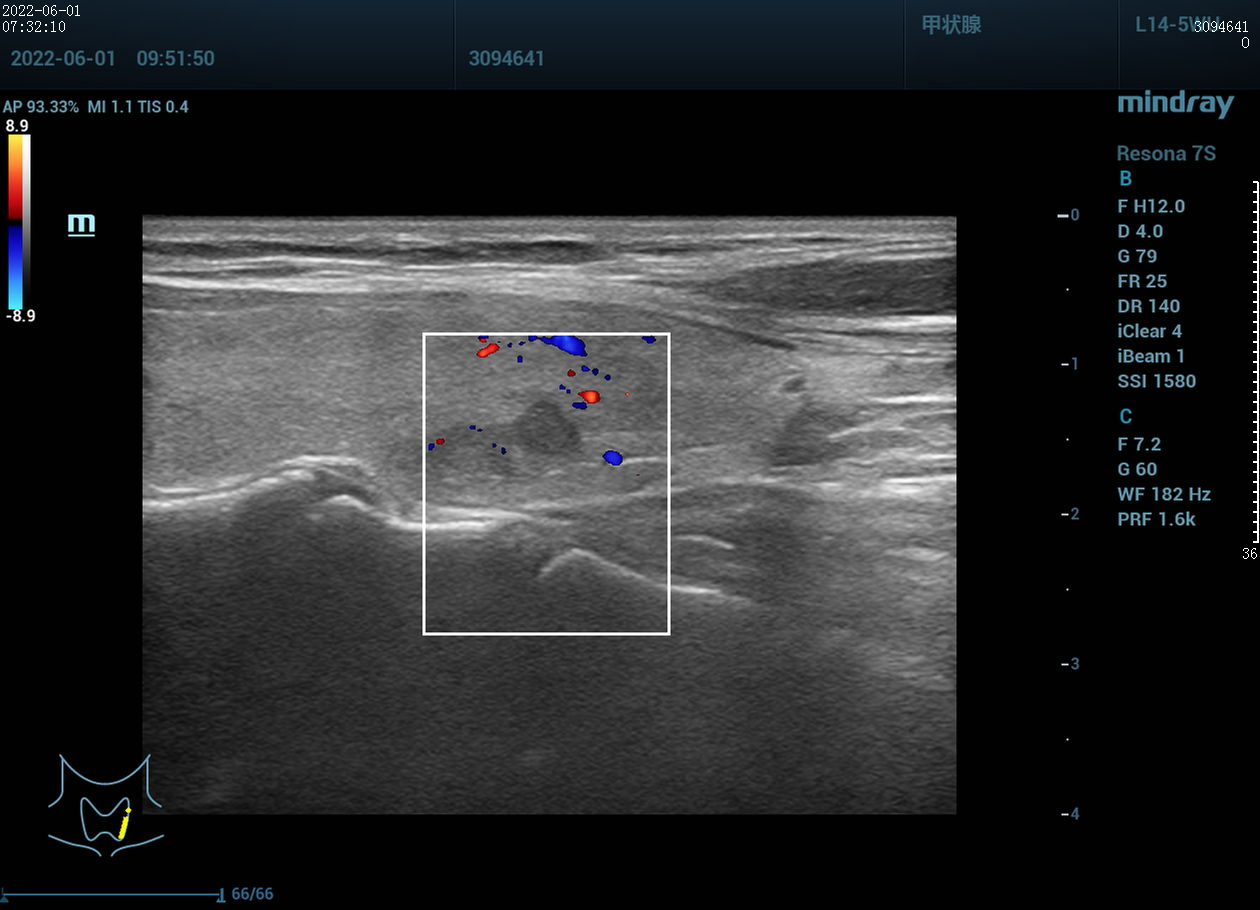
Ultrasound of the thyroid gland.
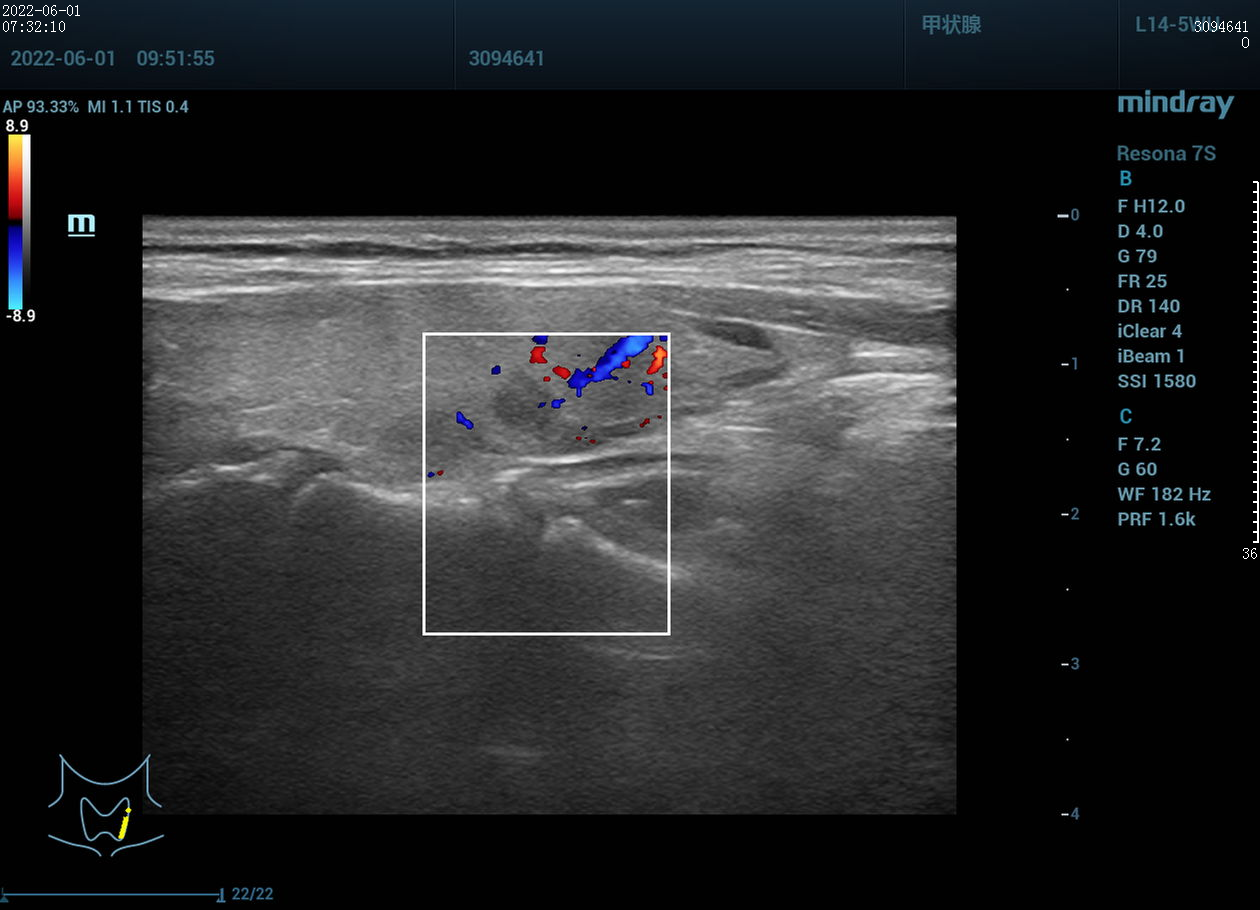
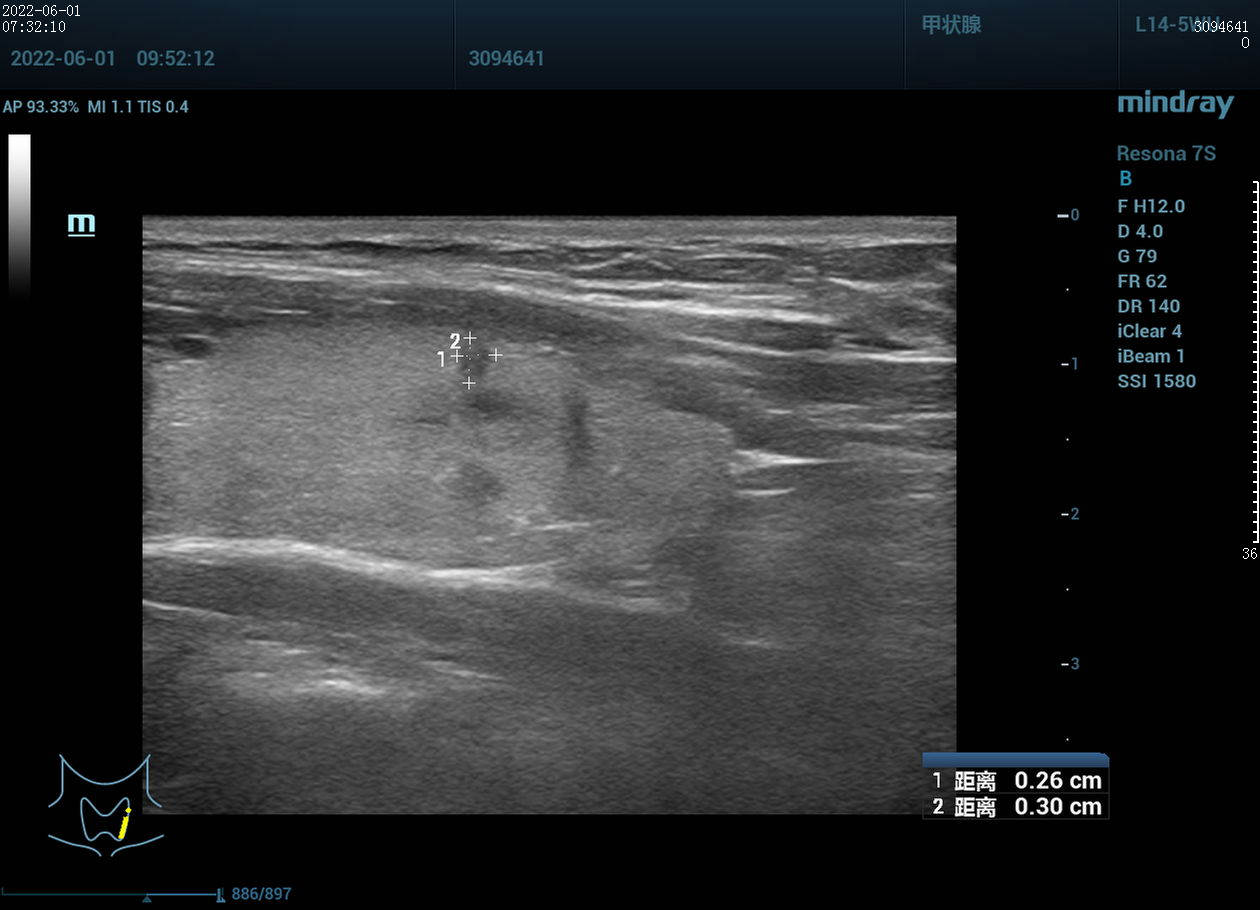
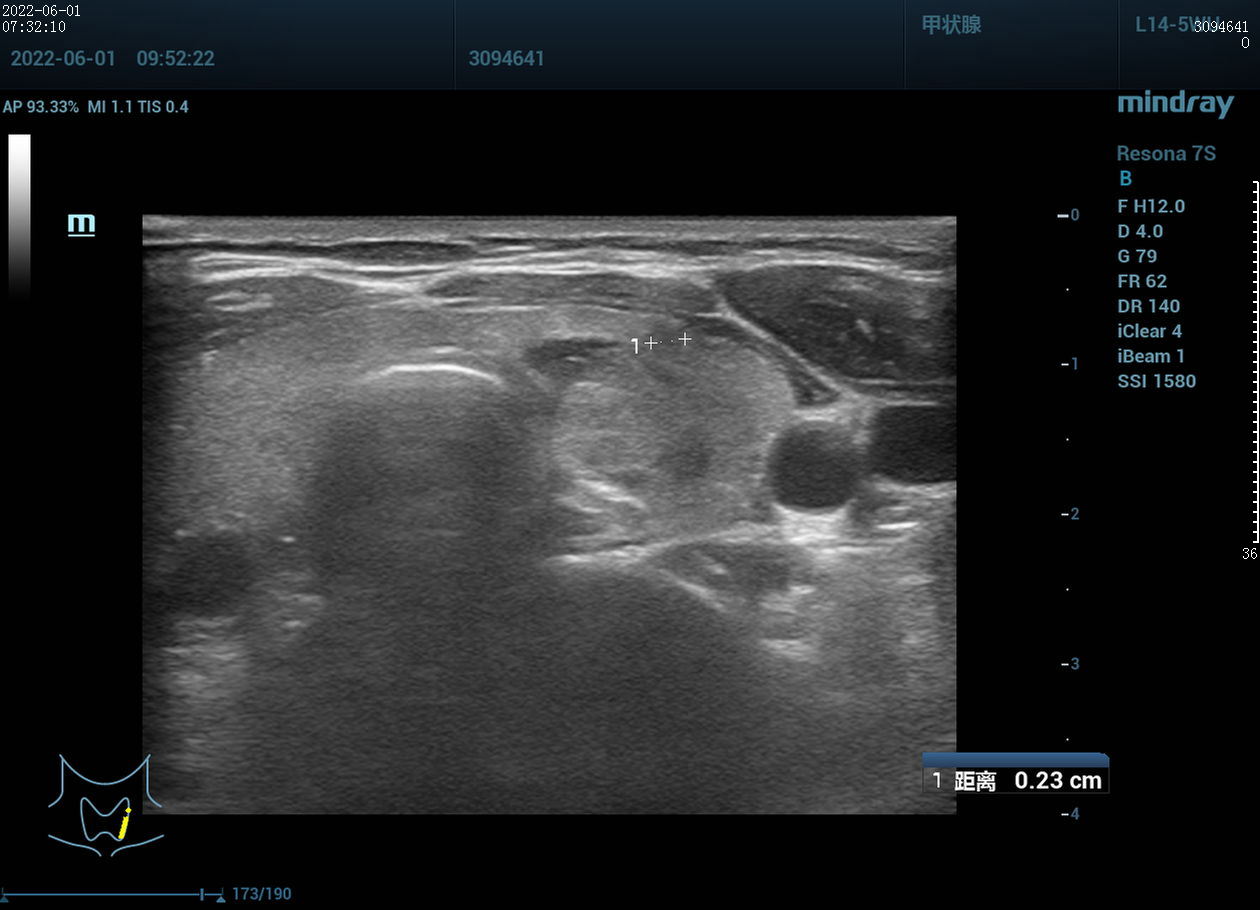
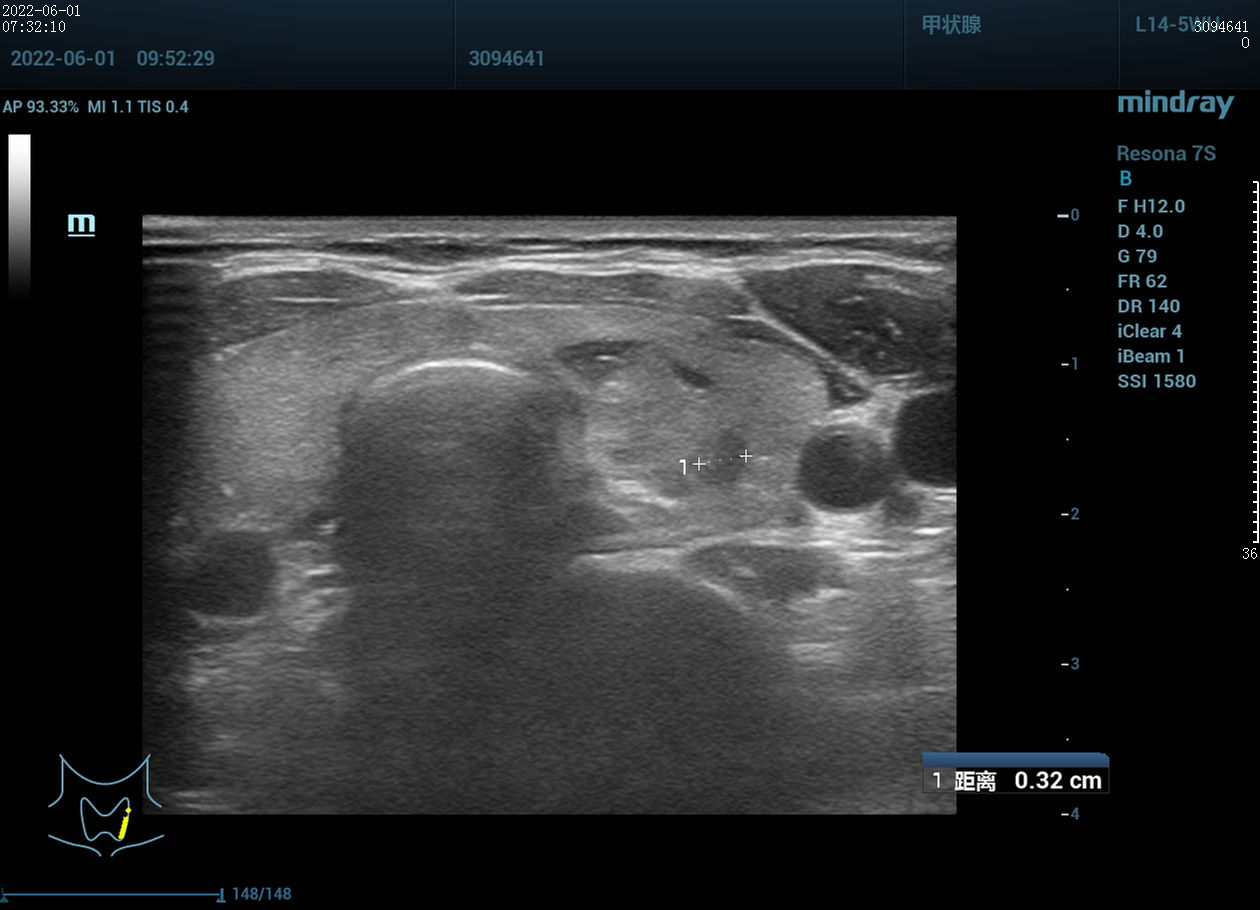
Grey-scale: images 3, 4 and 5. Colour flow Doppler: images 1 and 2. Transverse: image 5. Longitudinal: images 1, 2 and 3. Calipers on images 3, 4 and 5.
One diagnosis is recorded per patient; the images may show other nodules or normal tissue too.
Postoperative pathology: malignant.